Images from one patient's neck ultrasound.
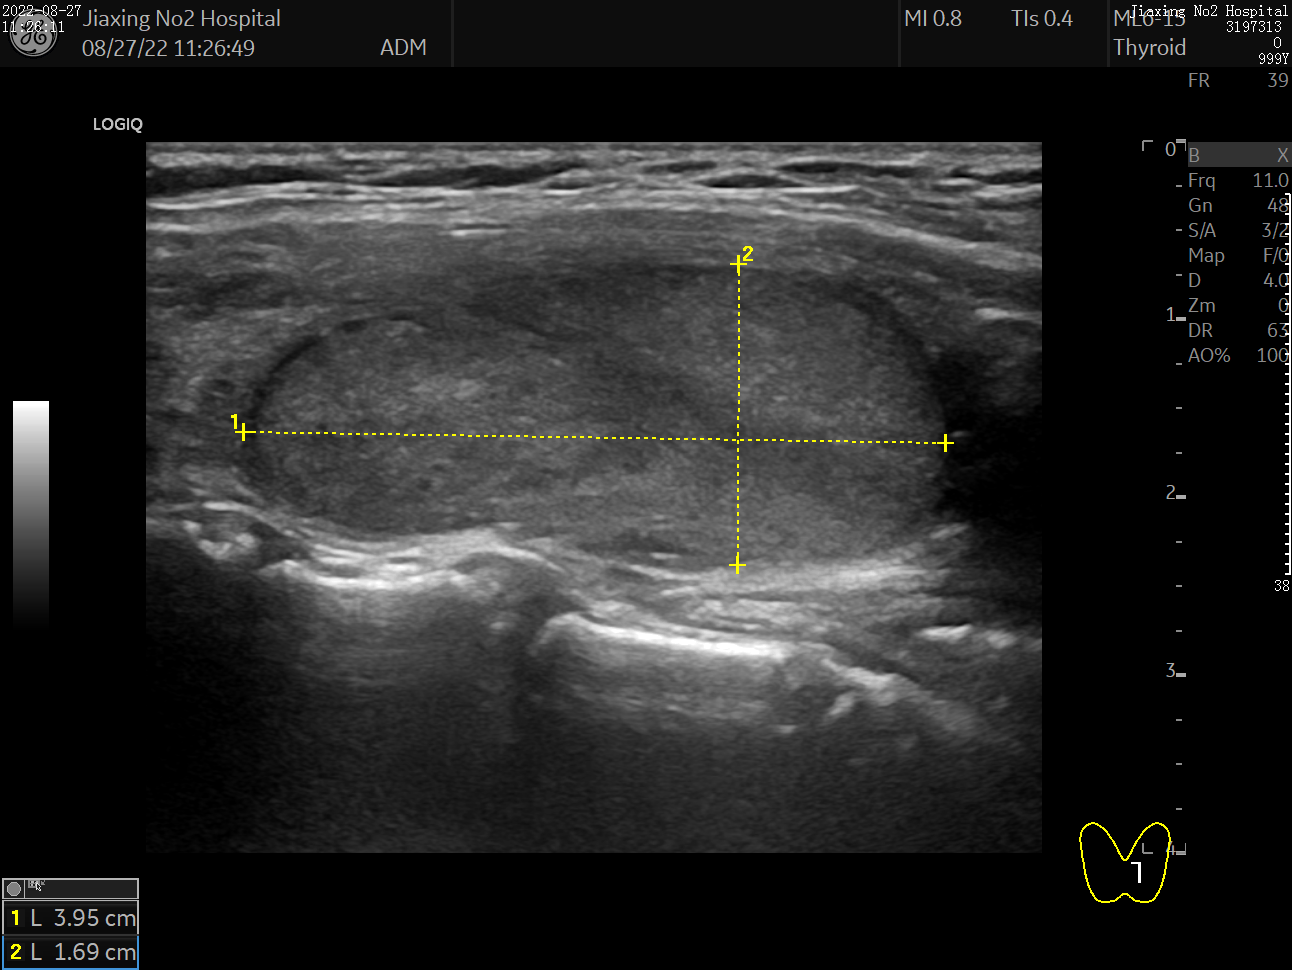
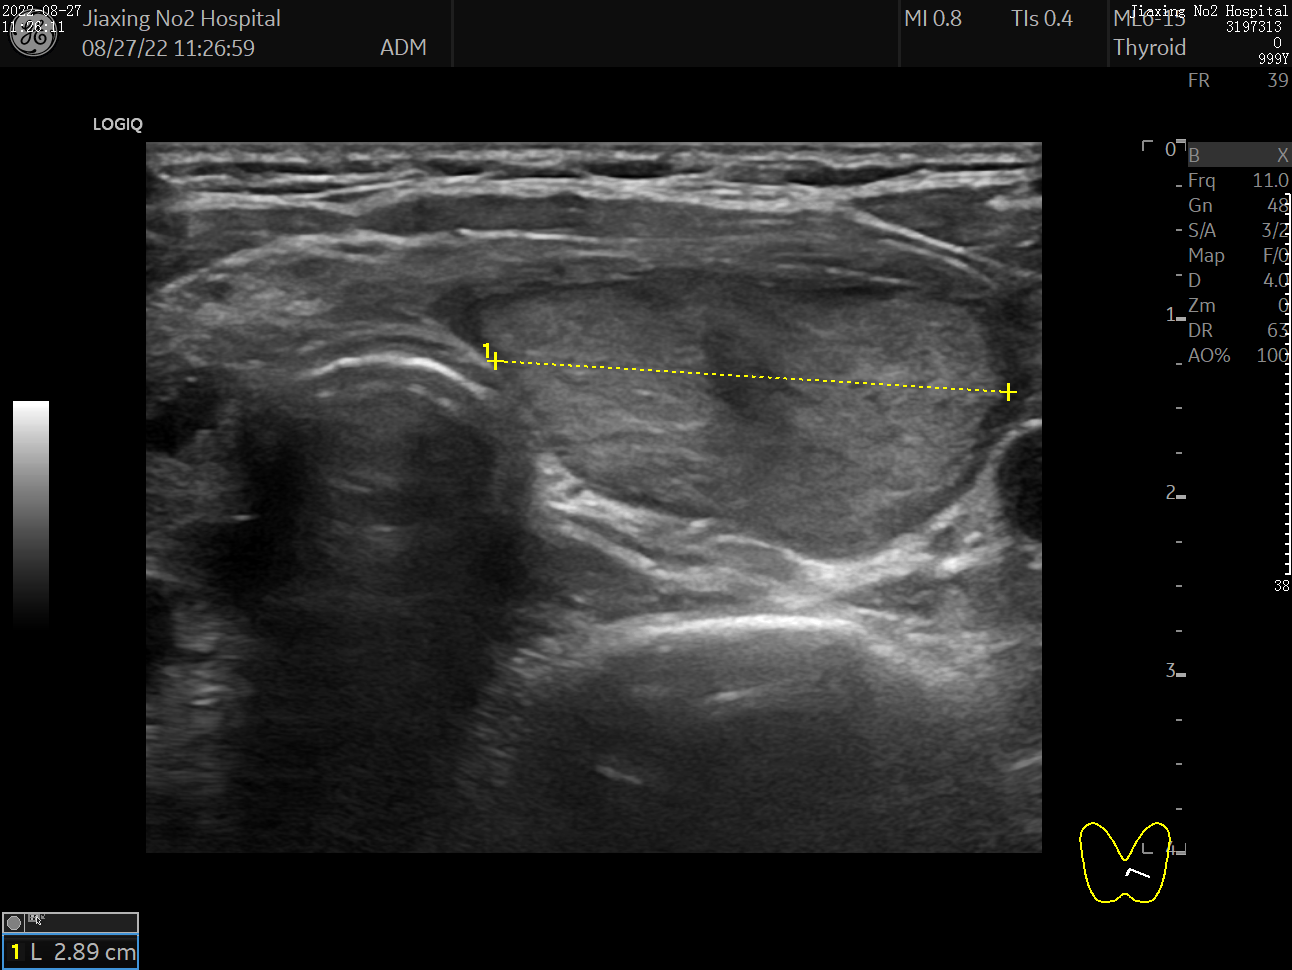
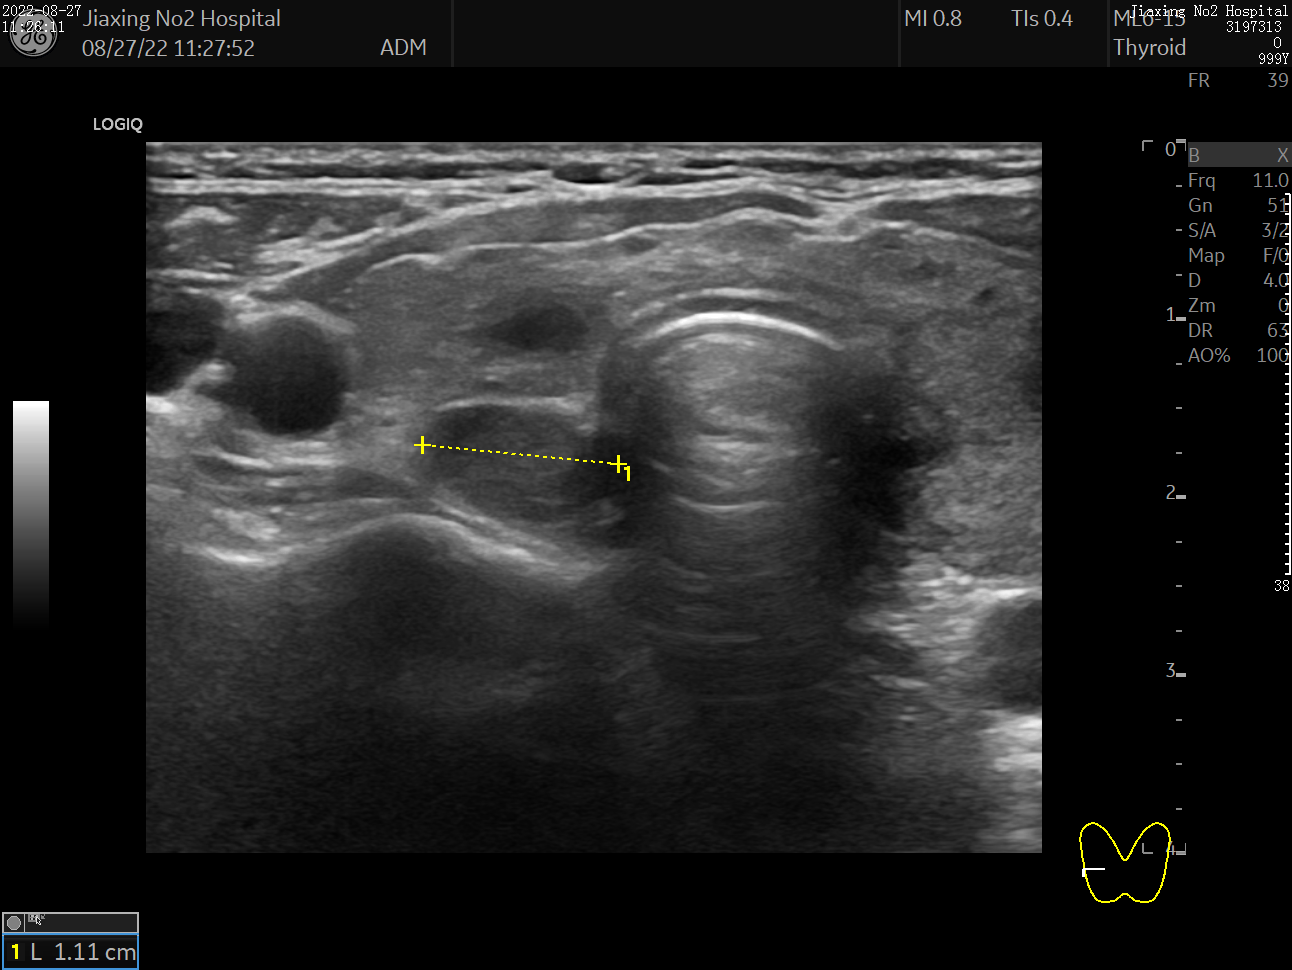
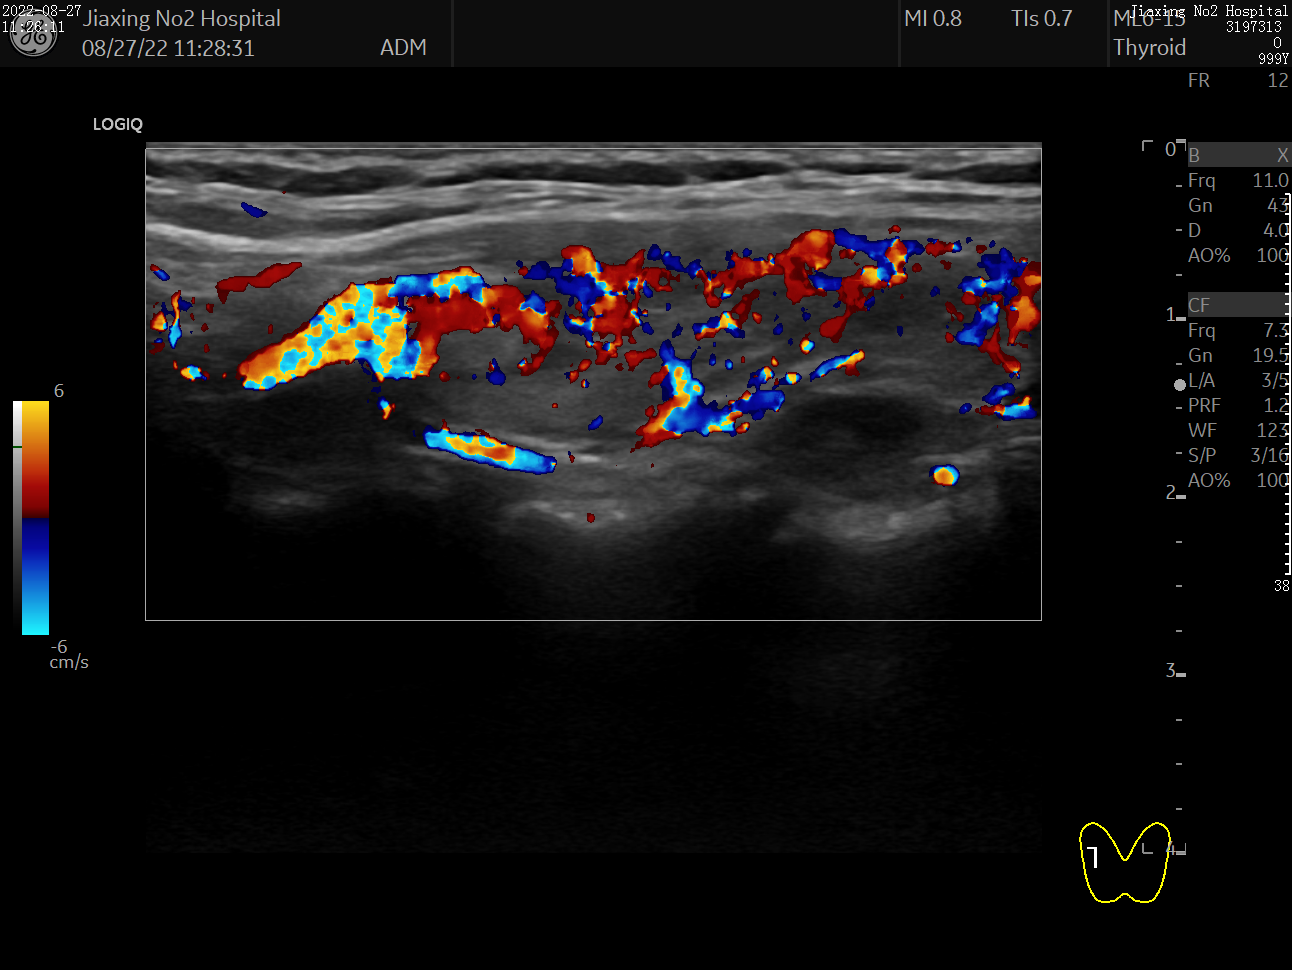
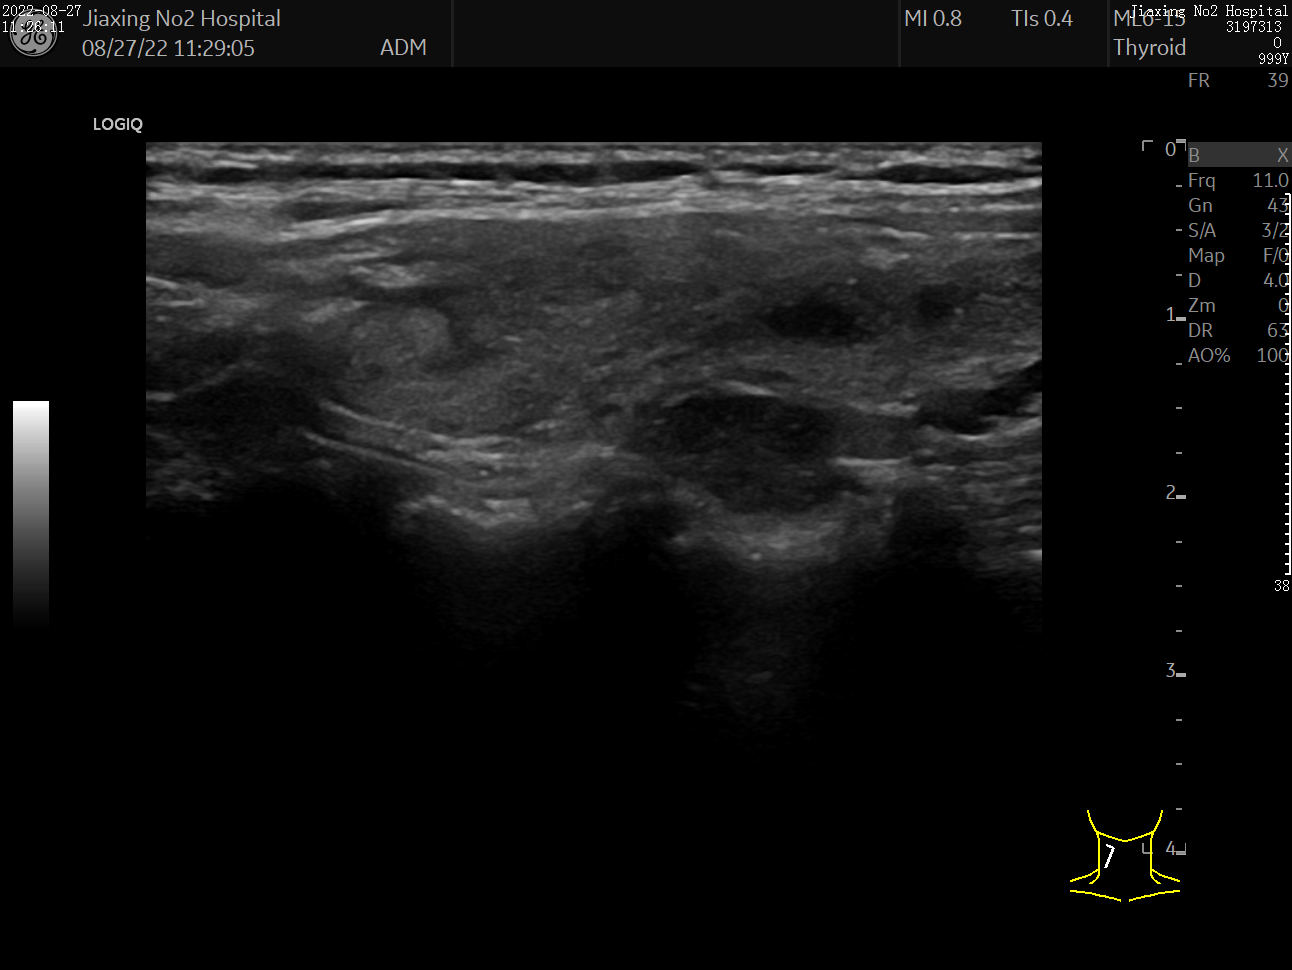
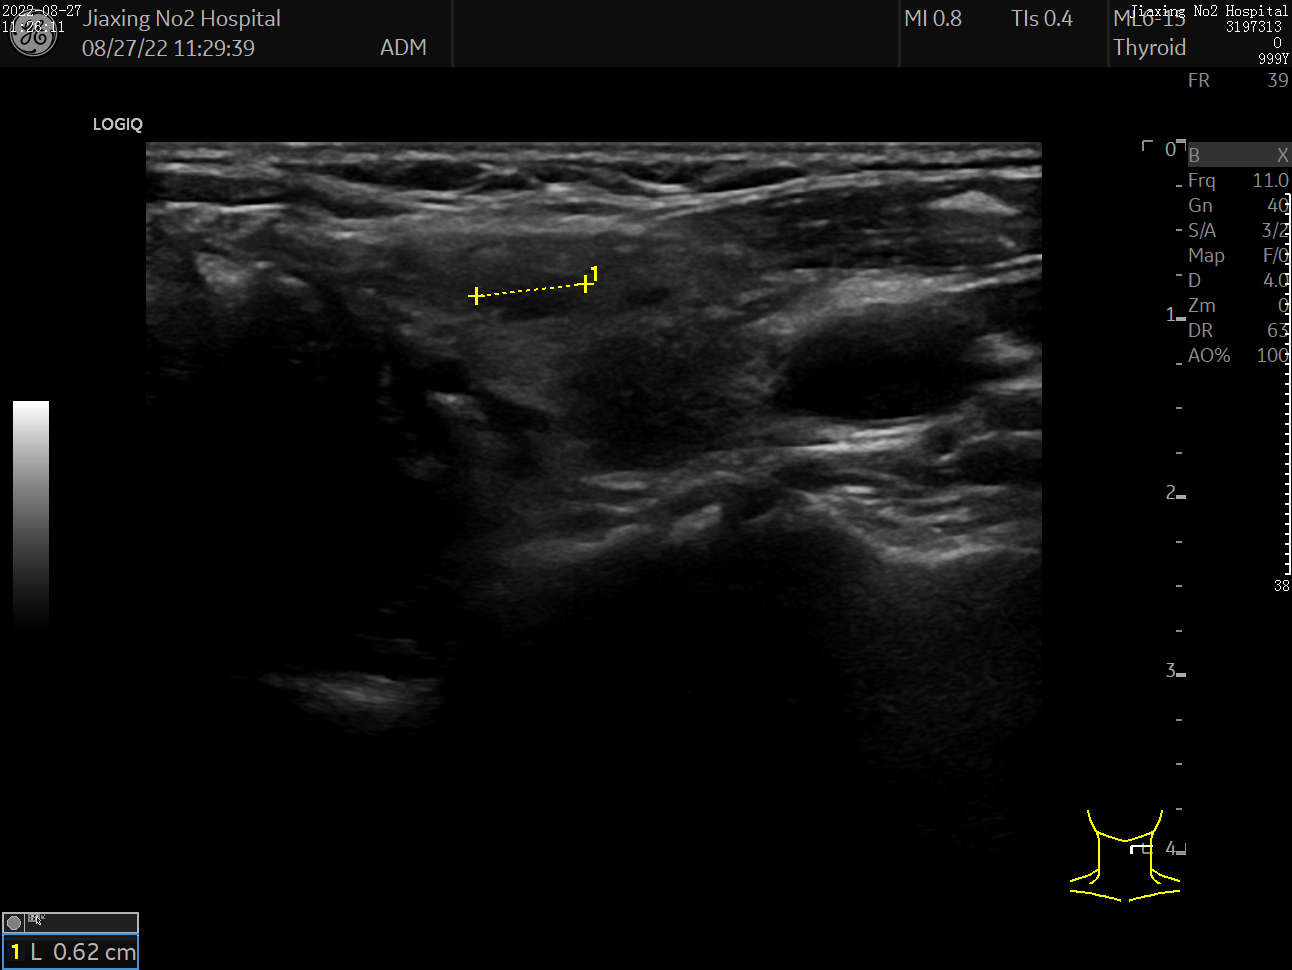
Grey-scale: images 1, 2, 3, 5 and 6. Colour Doppler: image 4. Transverse: images 2 and 3. Longitudinal: images 1 and 4. Calipers on images 1, 2, 3 and 6.
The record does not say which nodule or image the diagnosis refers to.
The thyroid tissue removed at surgery was benign on histology.